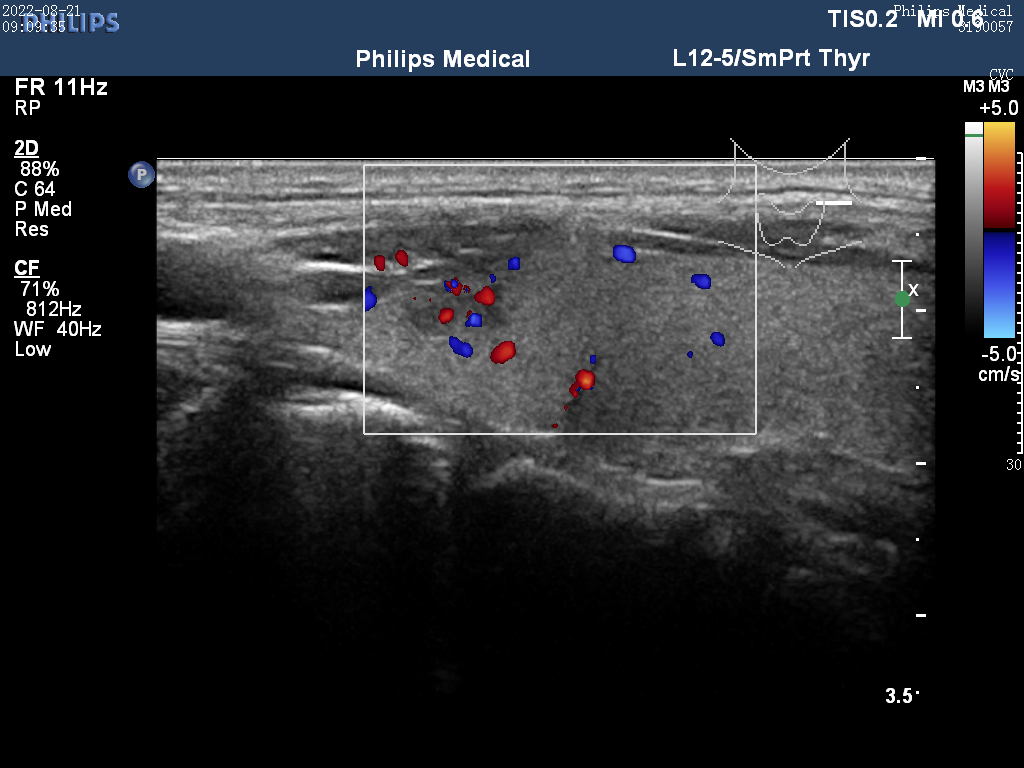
Thyroid sonography.
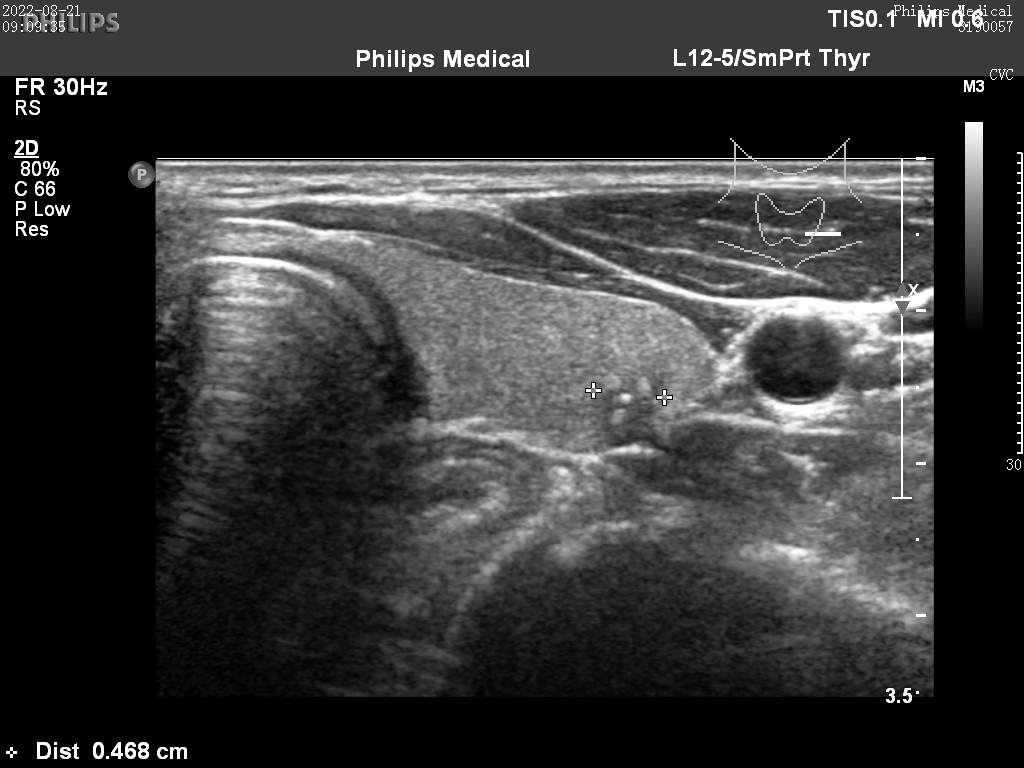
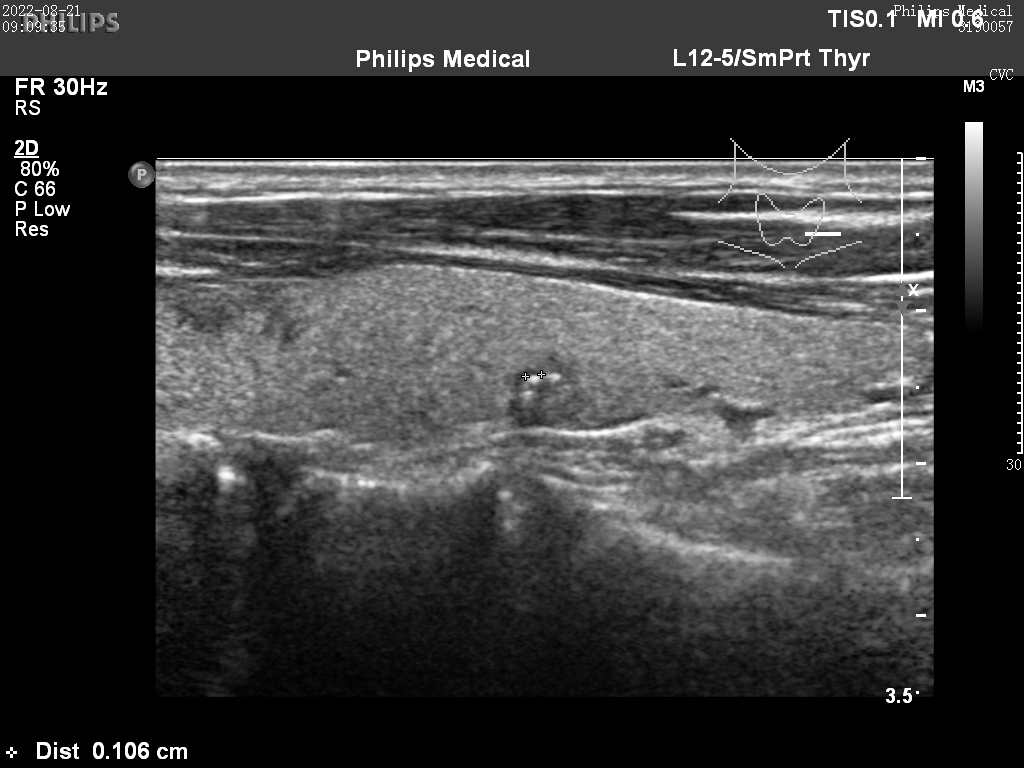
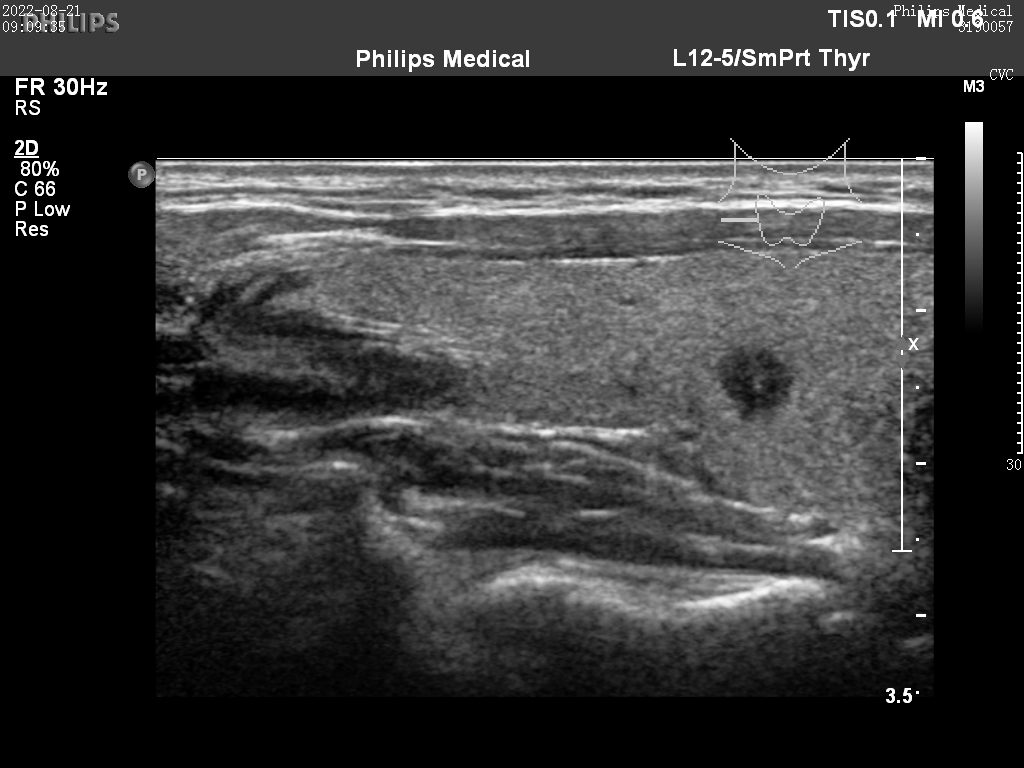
B-mode: images 2, 3 and 4. Colour flow Doppler: image 1. Transverse: image 2. Longitudinal: image 4. Calipers are placed on images 2 and 3.
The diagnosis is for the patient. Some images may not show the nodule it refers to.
Histology (surgical specimen): malignant.